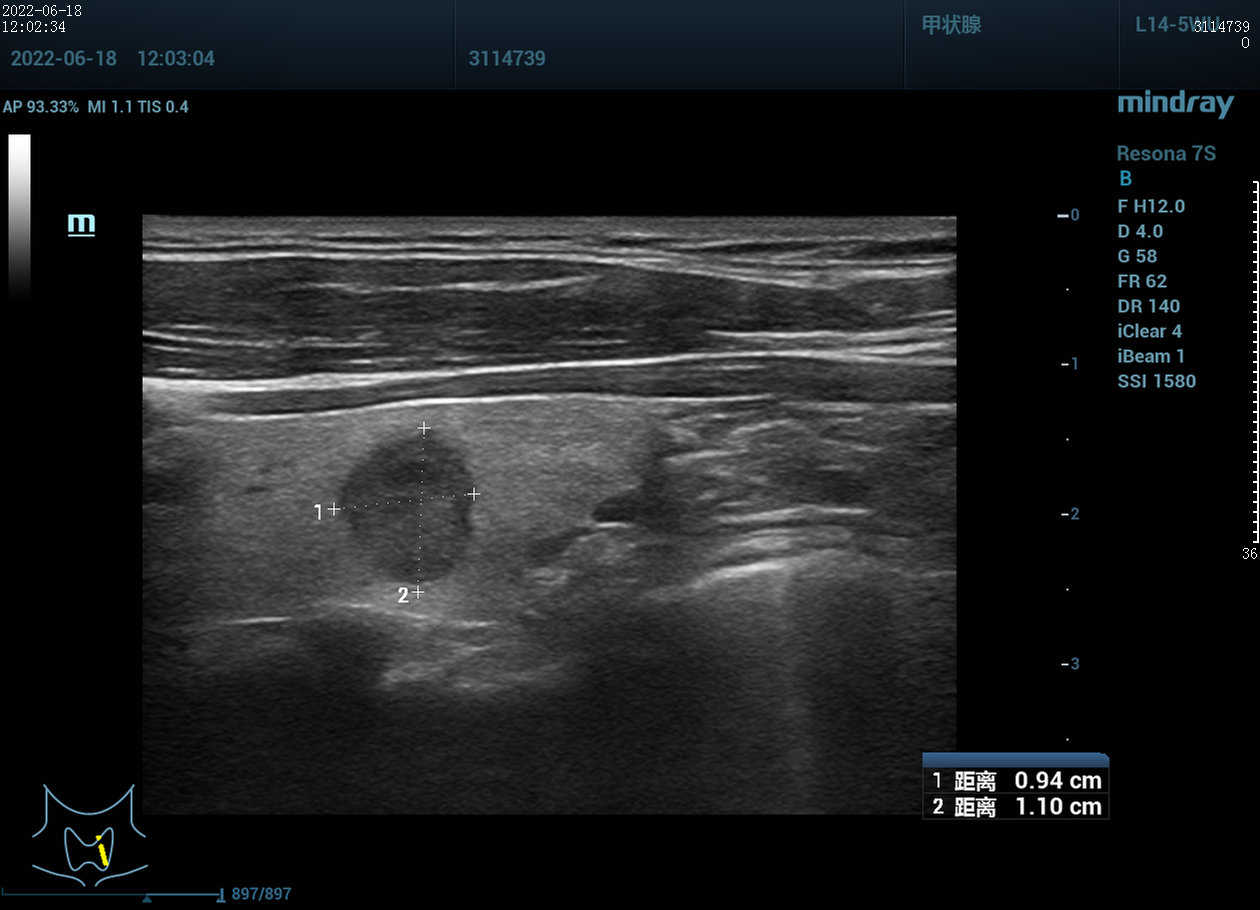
Ultrasound of the thyroid gland.
Image 1: B-mode, with calipers.
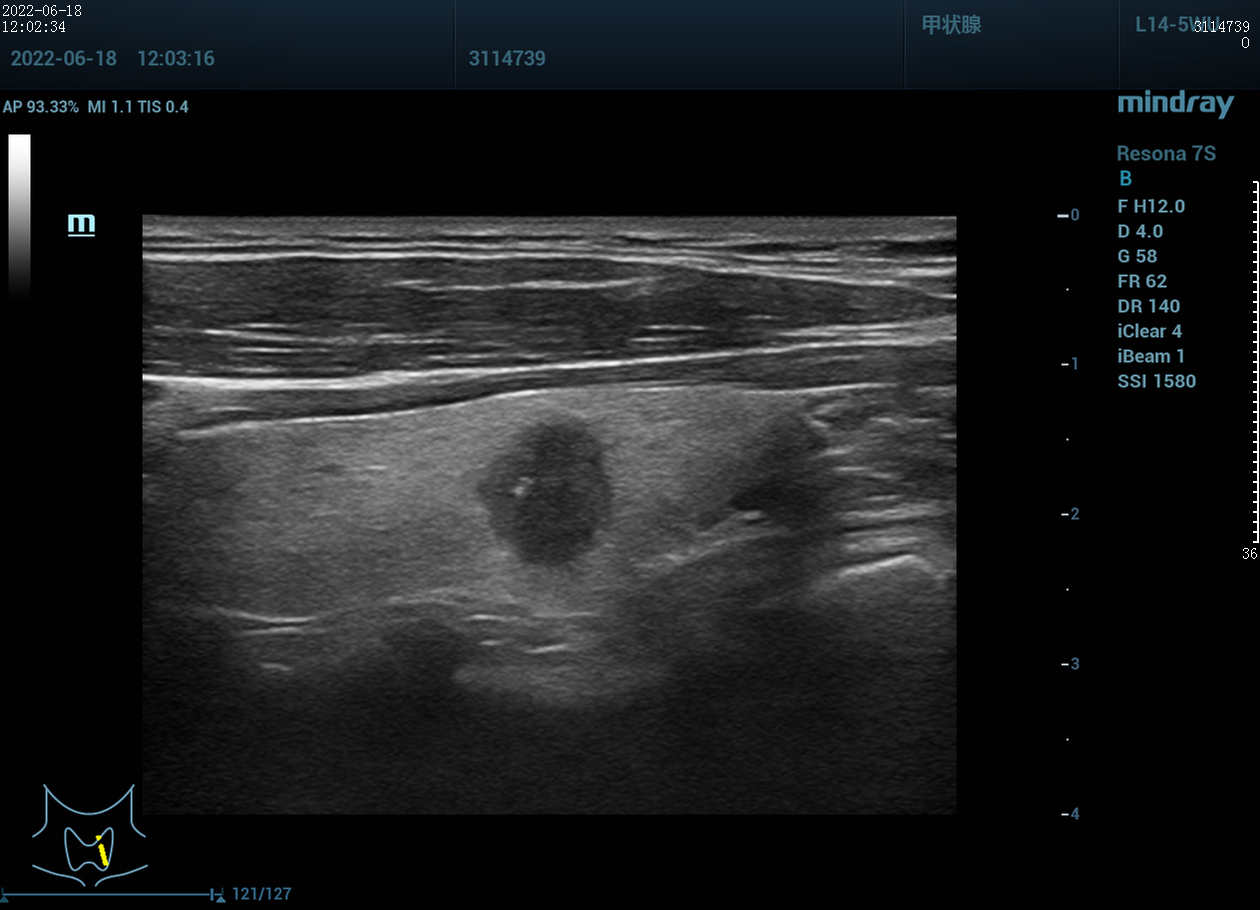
Image 2: B-mode, longitudinal.
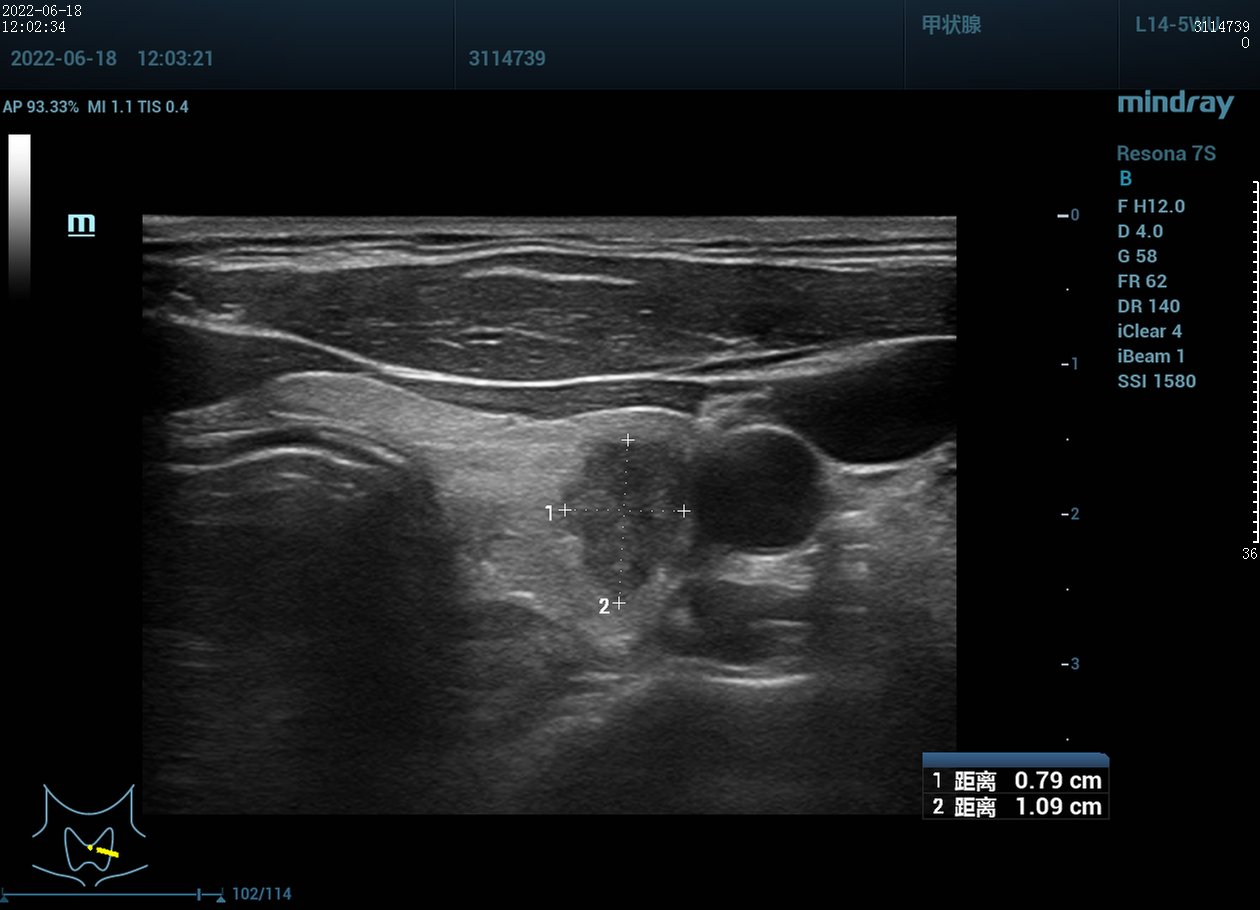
Image 3: B-mode, transverse, with calipers.
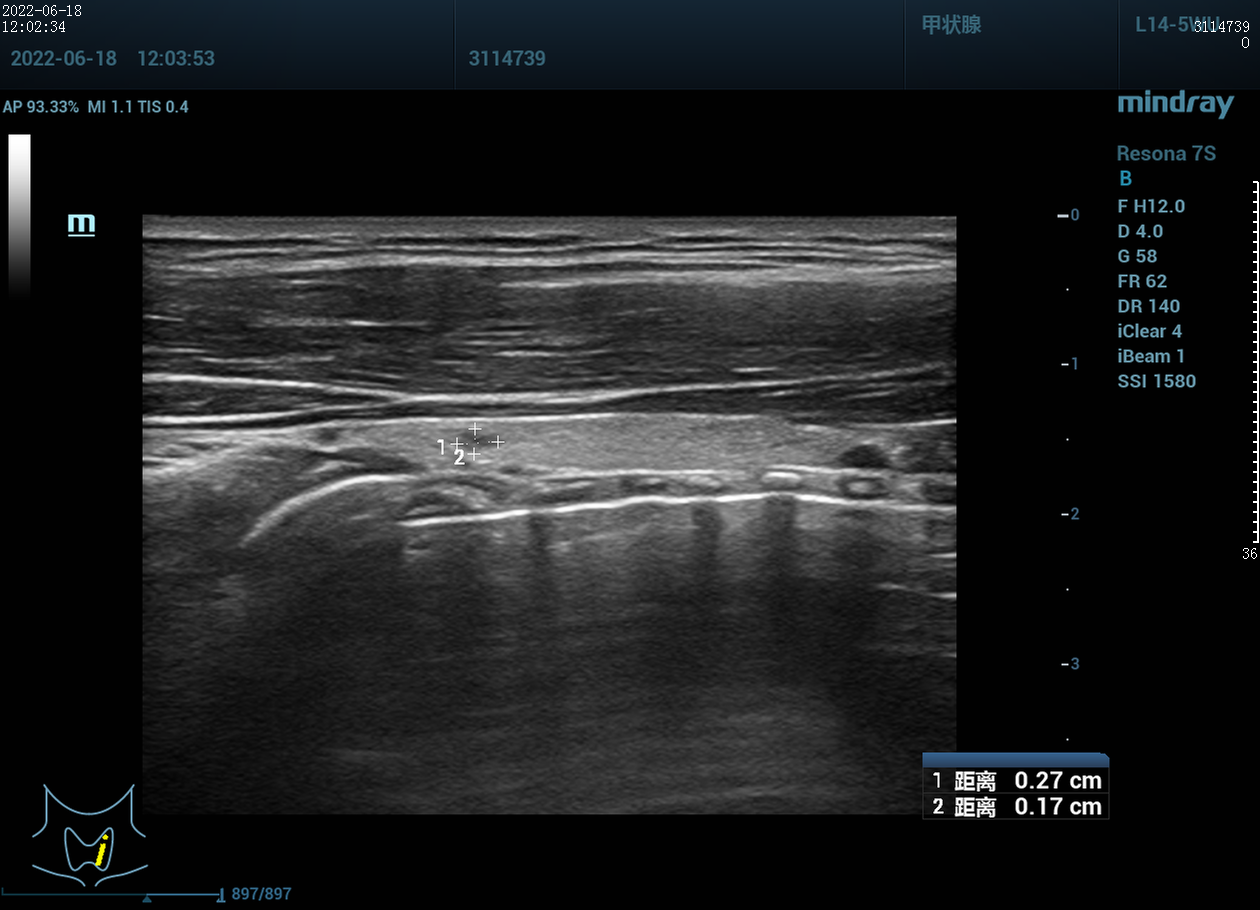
Image 4: B-mode, longitudinal, with calipers.
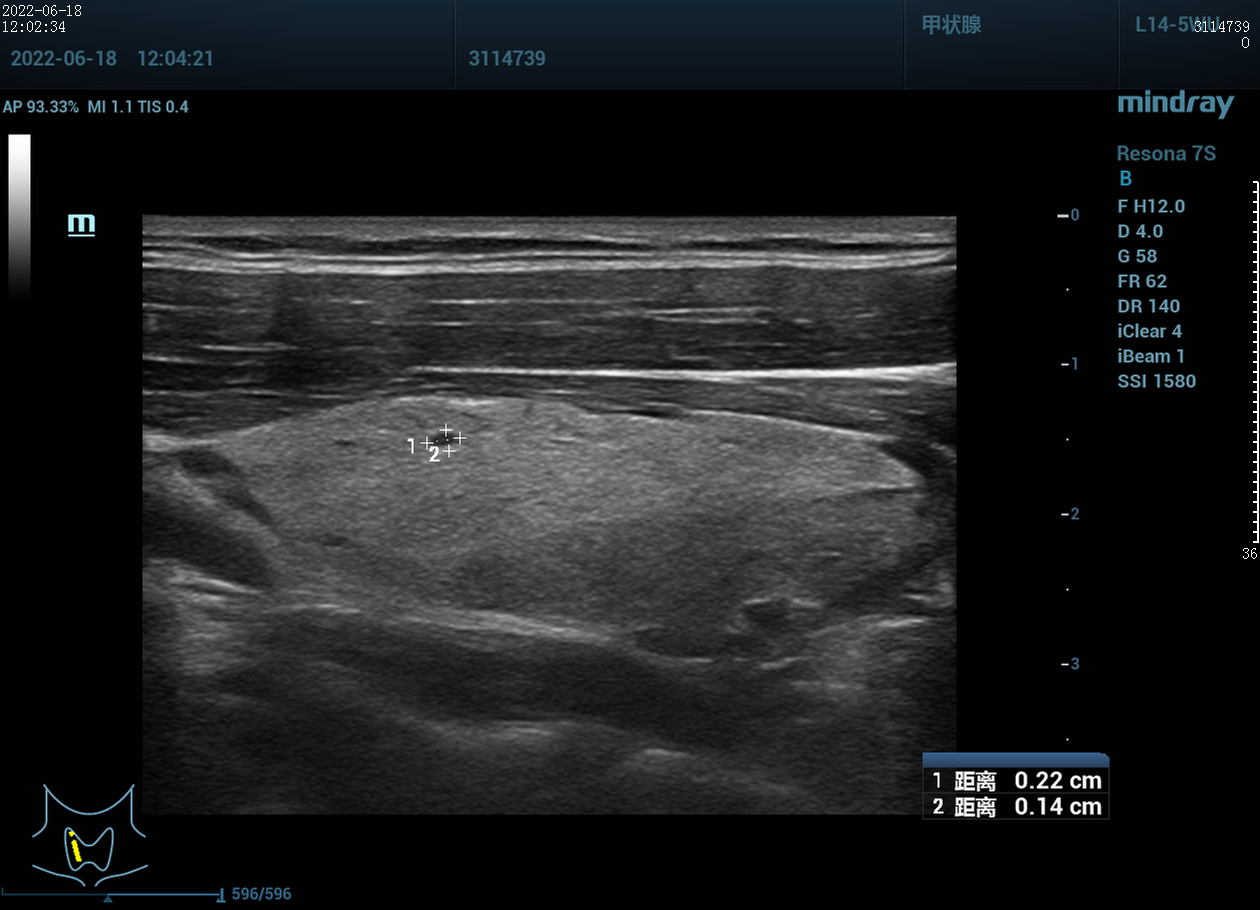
Image 5: B-mode, longitudinal, with calipers.
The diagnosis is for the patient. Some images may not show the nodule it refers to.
Histology (surgical specimen): malignant.